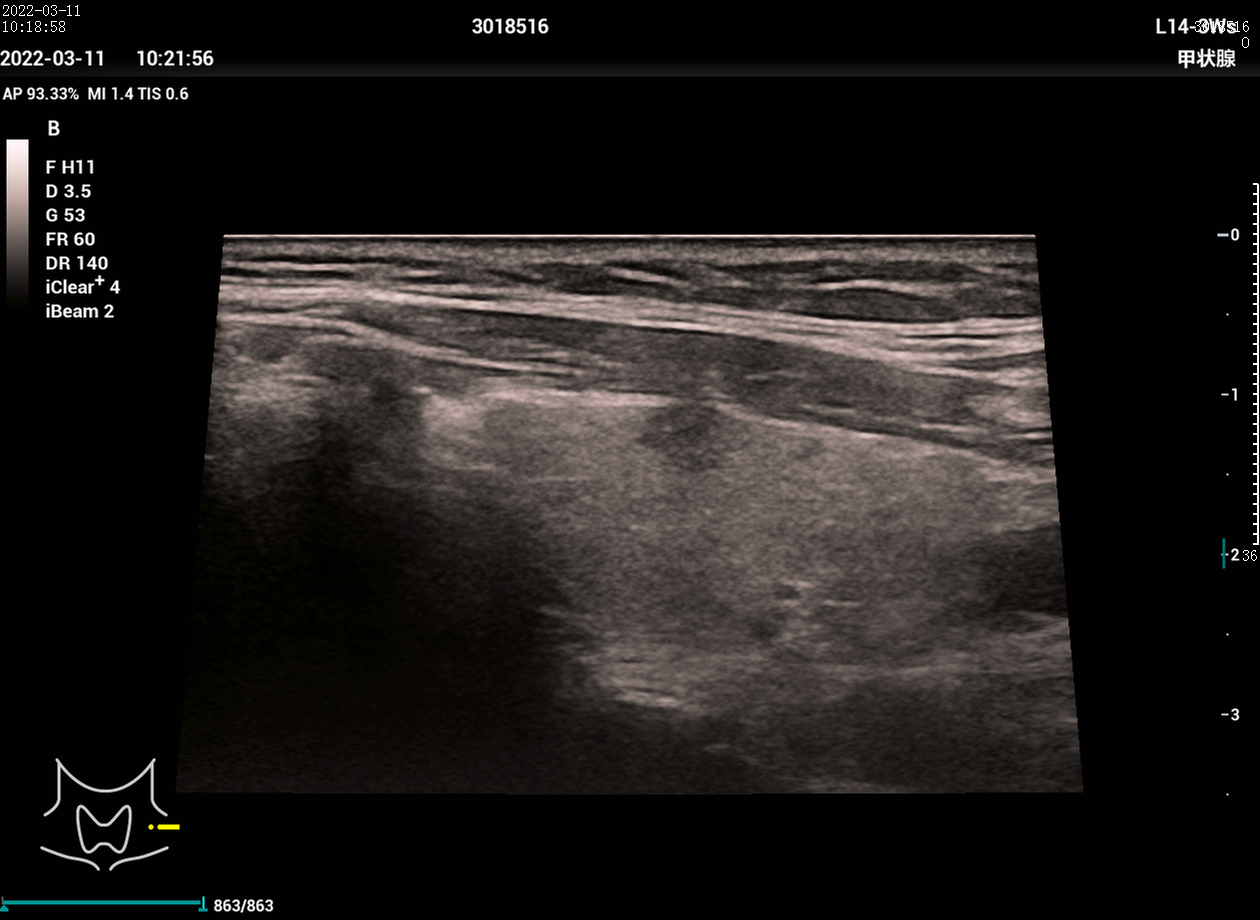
Neck ultrasound for thyroid disease.
Image 1: Grey-scale.
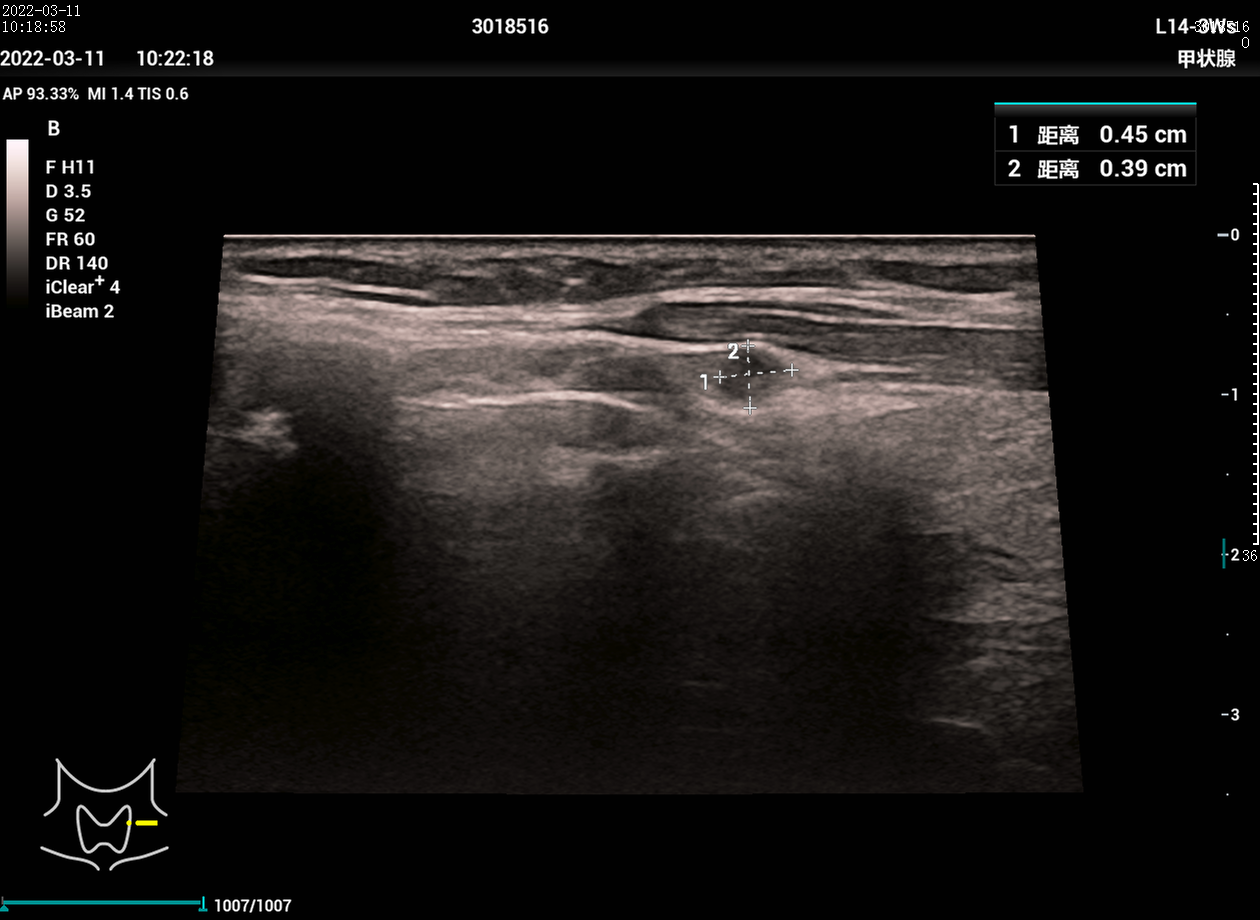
Image 2: Grey-scale, calipers placed.
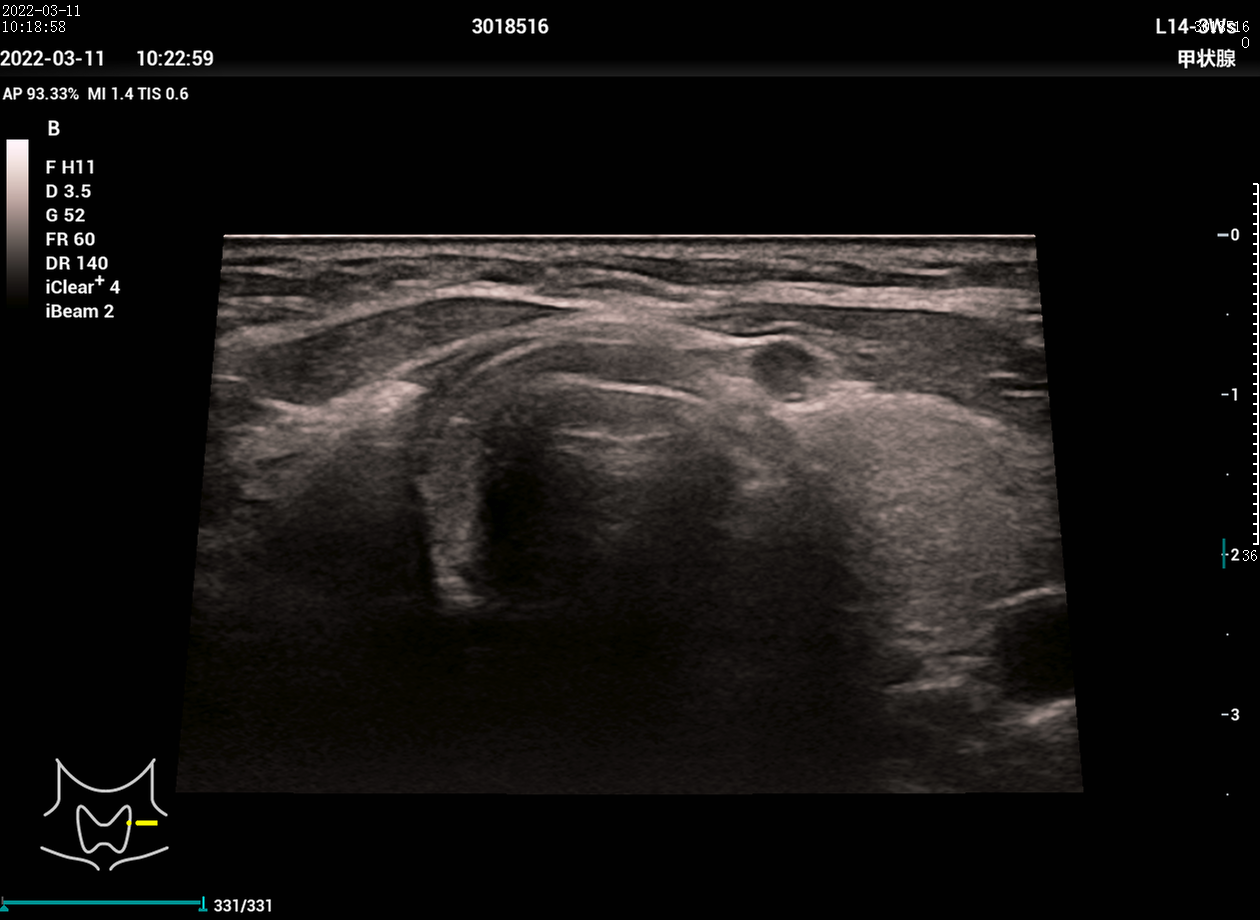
Image 3: Grey-scale, transverse.
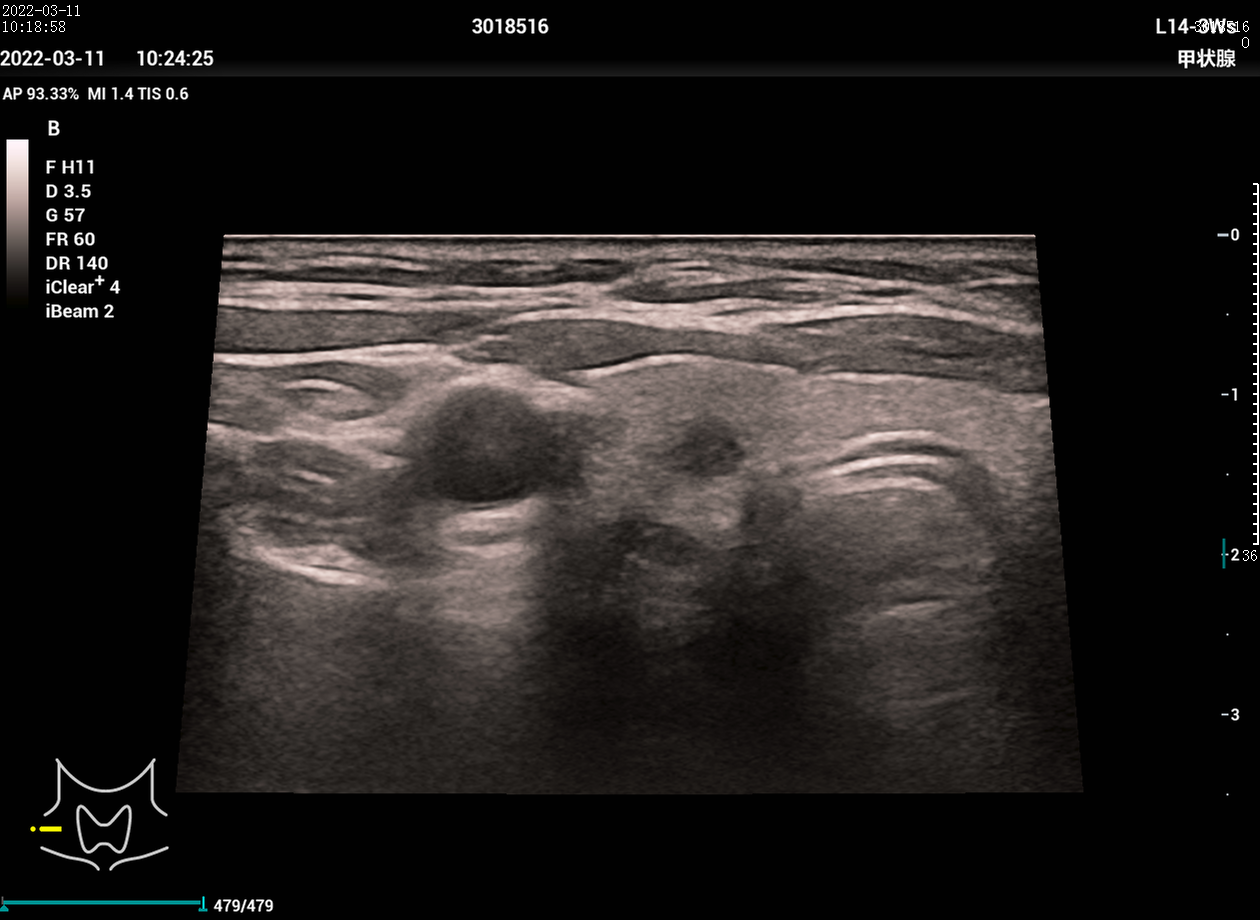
Image 4: Grey-scale.
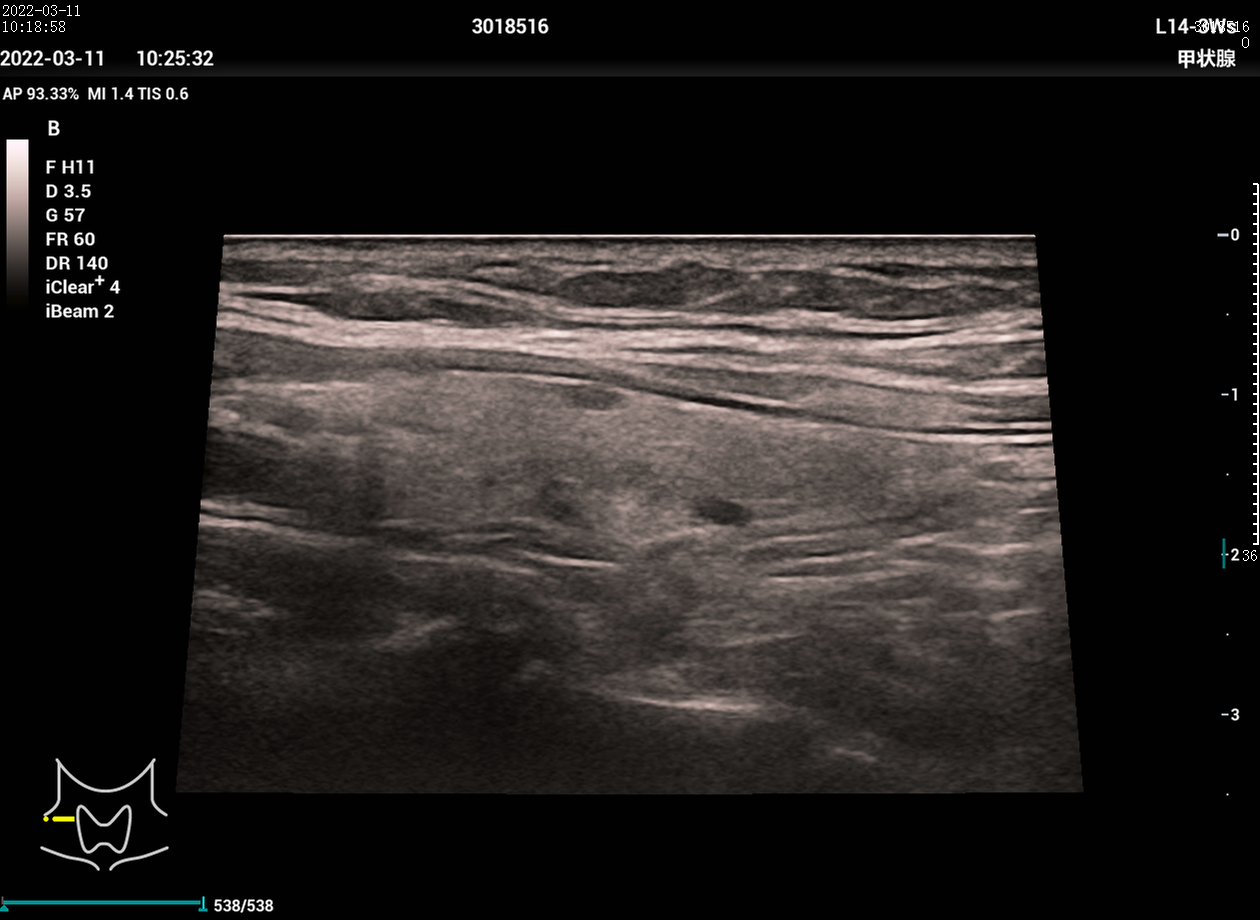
Image 5: Grey-scale.
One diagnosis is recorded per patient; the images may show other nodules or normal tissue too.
The patient had thyroid surgery, and histology showed a malignant tumour.